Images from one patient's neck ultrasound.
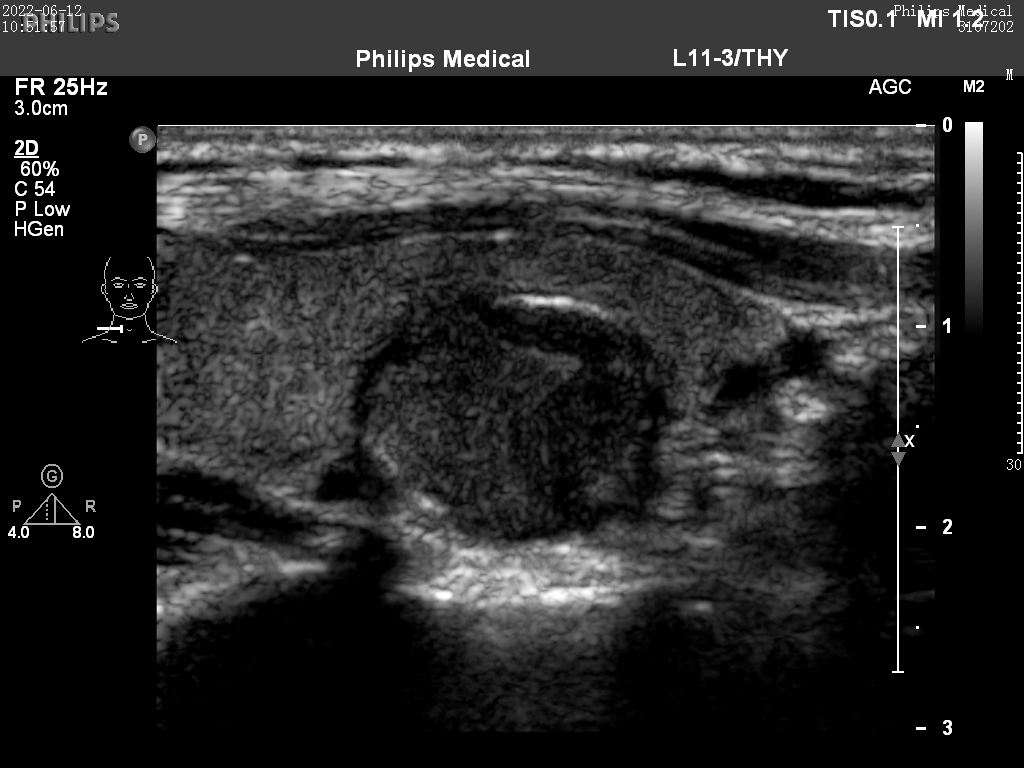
Image 1: Grey-scale.
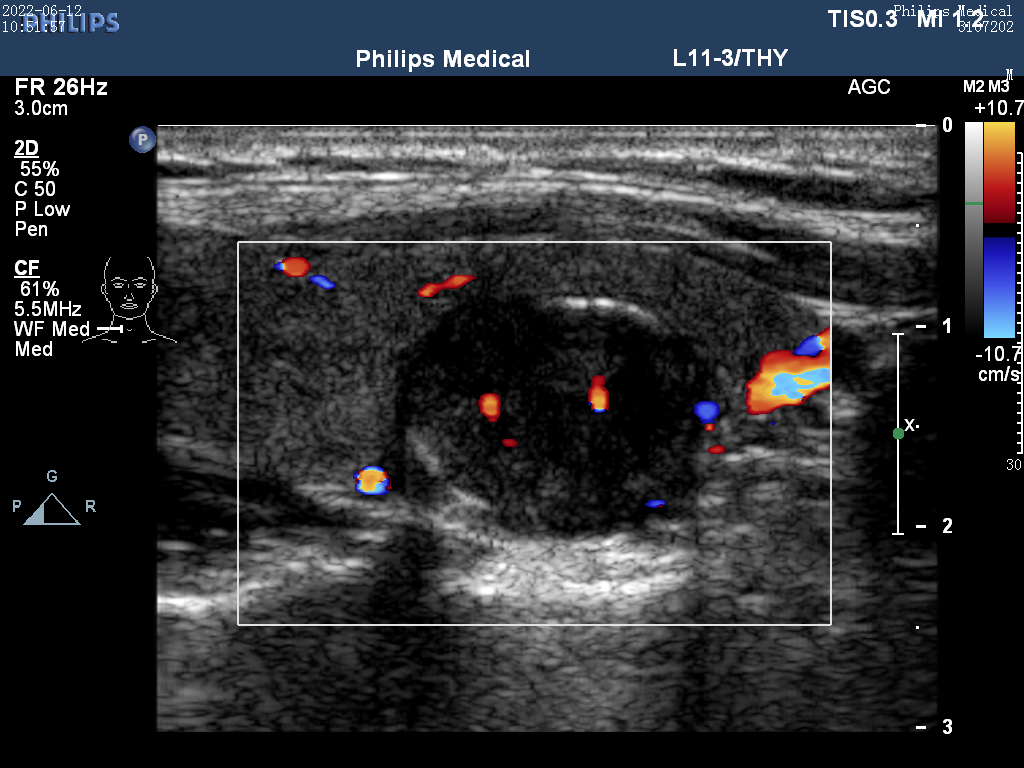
Image 2: Colour Doppler.
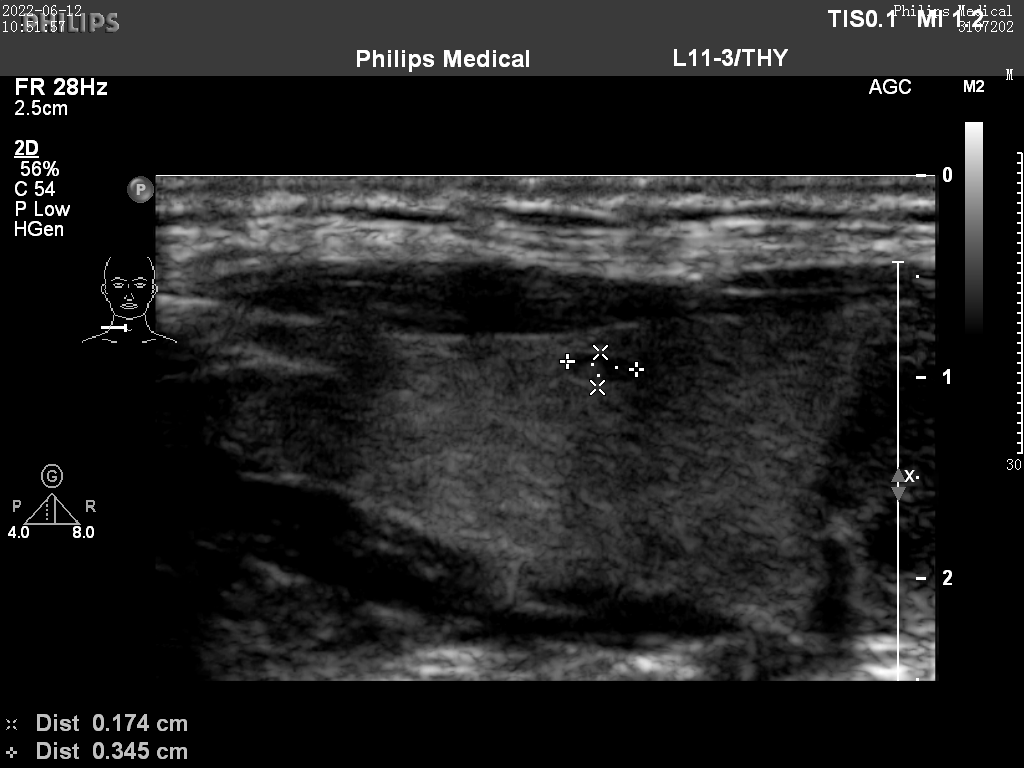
Image 3: Grey-scale, with calipers.
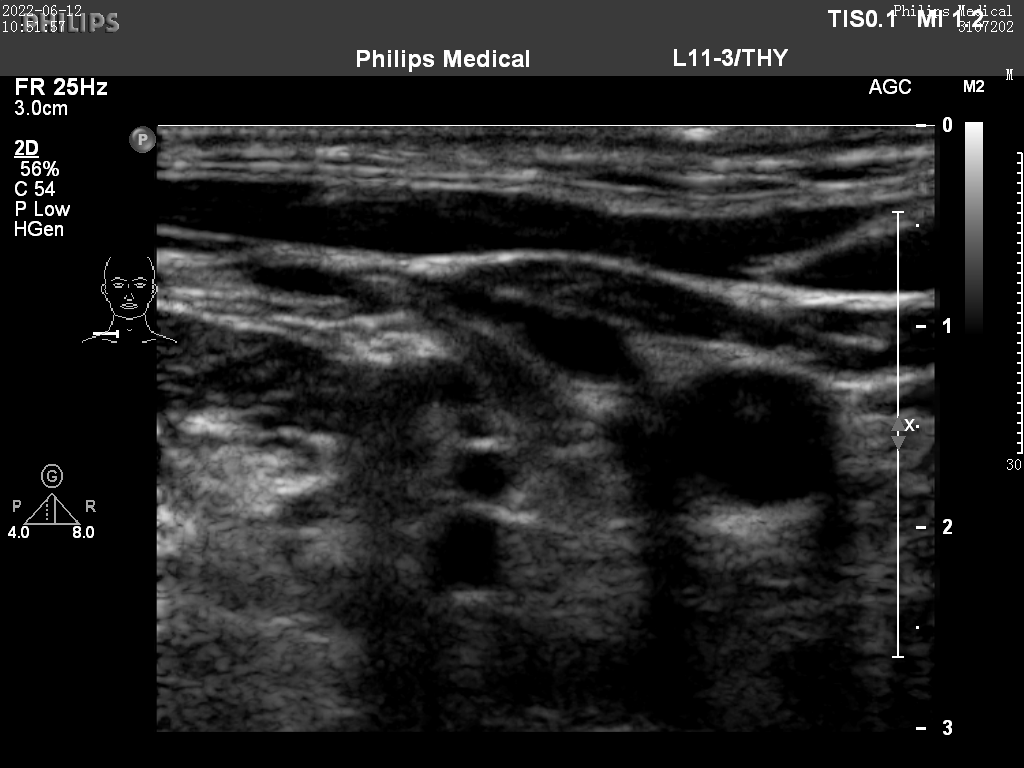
Image 4: Grey-scale.
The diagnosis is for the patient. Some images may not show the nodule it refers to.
Pathology outcome: benign.